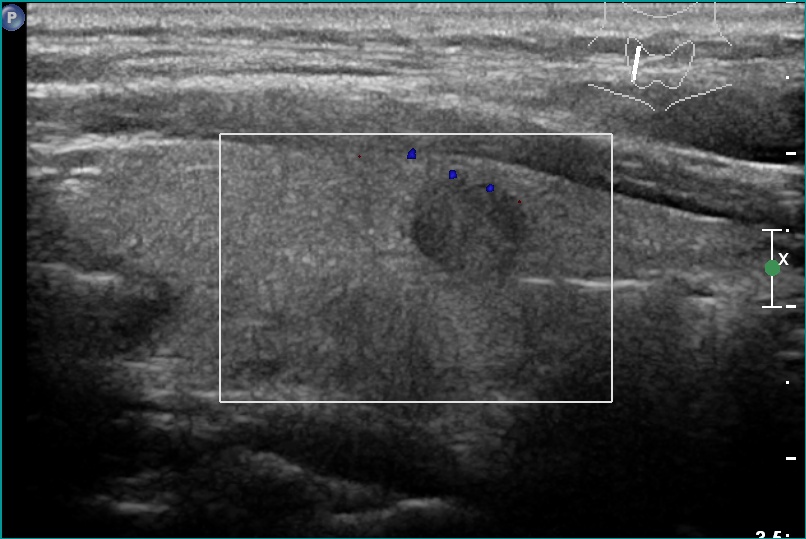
Thyroid ultrasound examination.
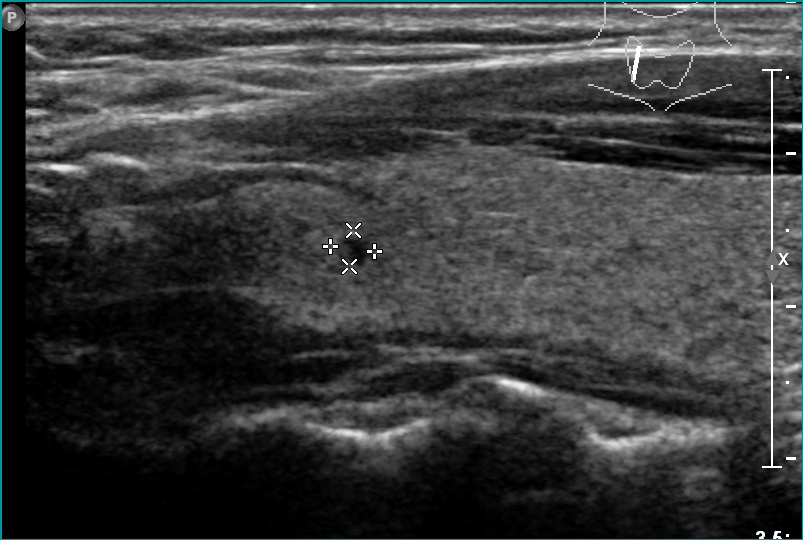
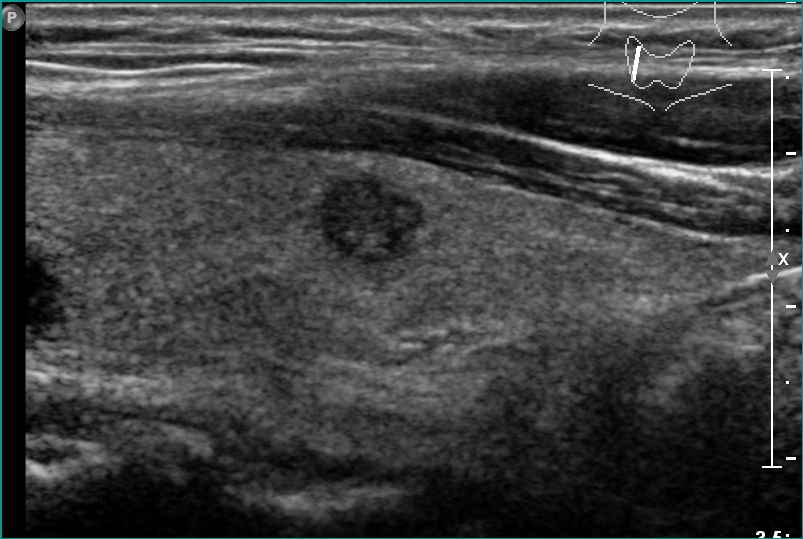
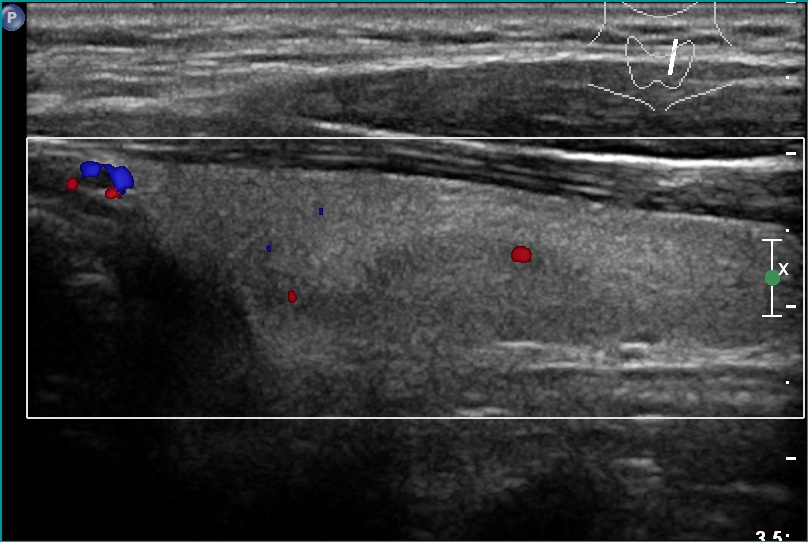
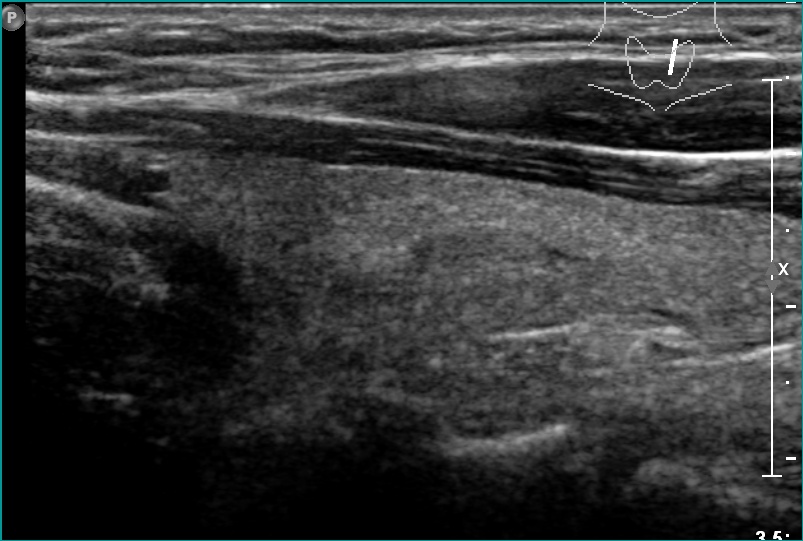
Grey-scale: images 2, 3 and 5. Colour Doppler: image 4. Doppler: image 1. Longitudinal: all images. Calipers are placed on image 2.
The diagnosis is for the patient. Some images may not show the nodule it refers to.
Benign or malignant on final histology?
The patient had thyroid surgery, and histology showed a malignant tumour.